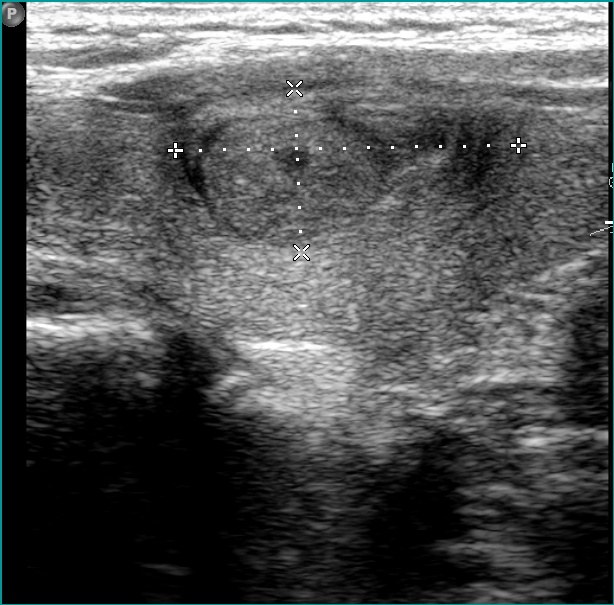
Ultrasound of the thyroid and neck.
Image 1: Grey-scale, with calipers.
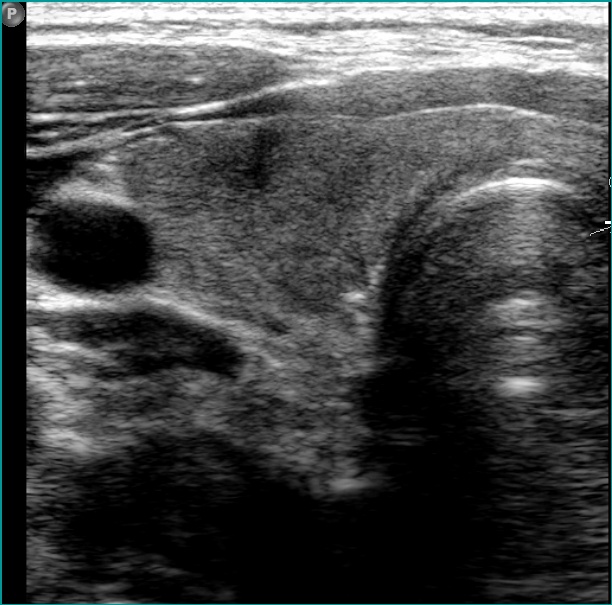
Image 2: Grey-scale, transverse.
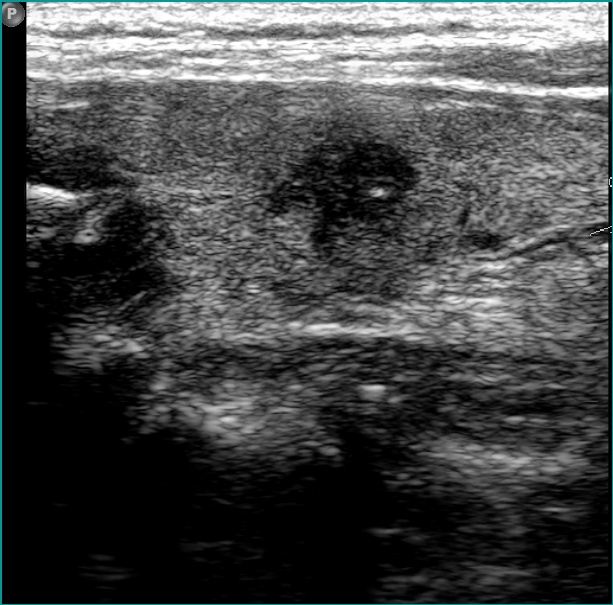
Image 3: Grey-scale.
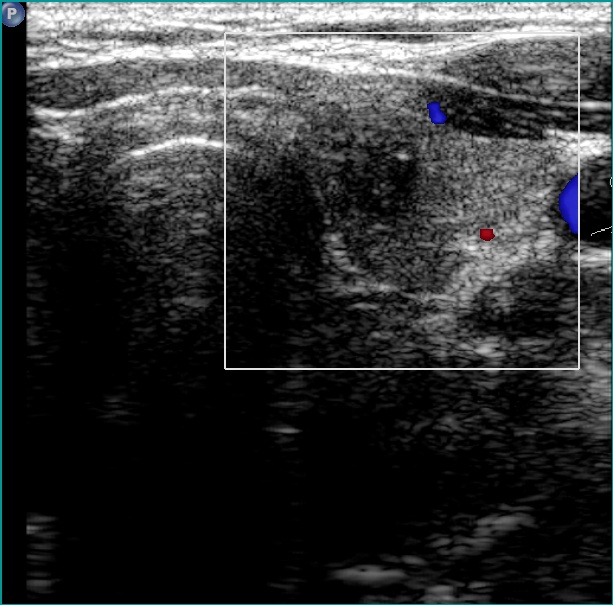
Image 4: Doppler, transverse.
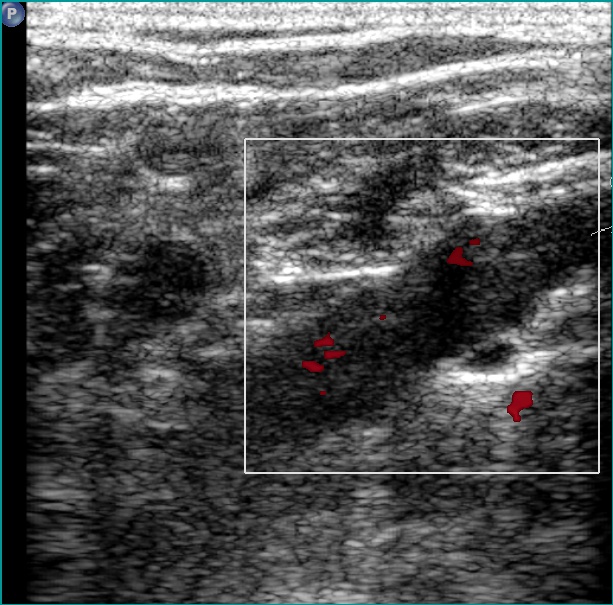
Image 5: Doppler.
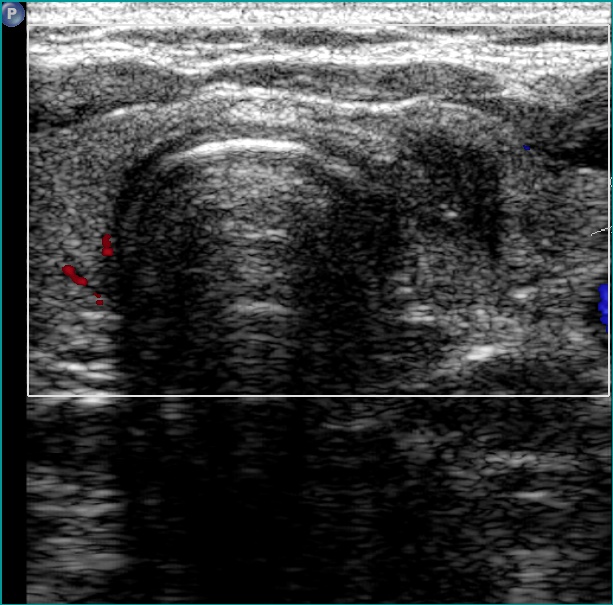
Image 6: Colour flow Doppler, transverse.
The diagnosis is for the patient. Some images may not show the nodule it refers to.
Histology (surgical specimen): malignant.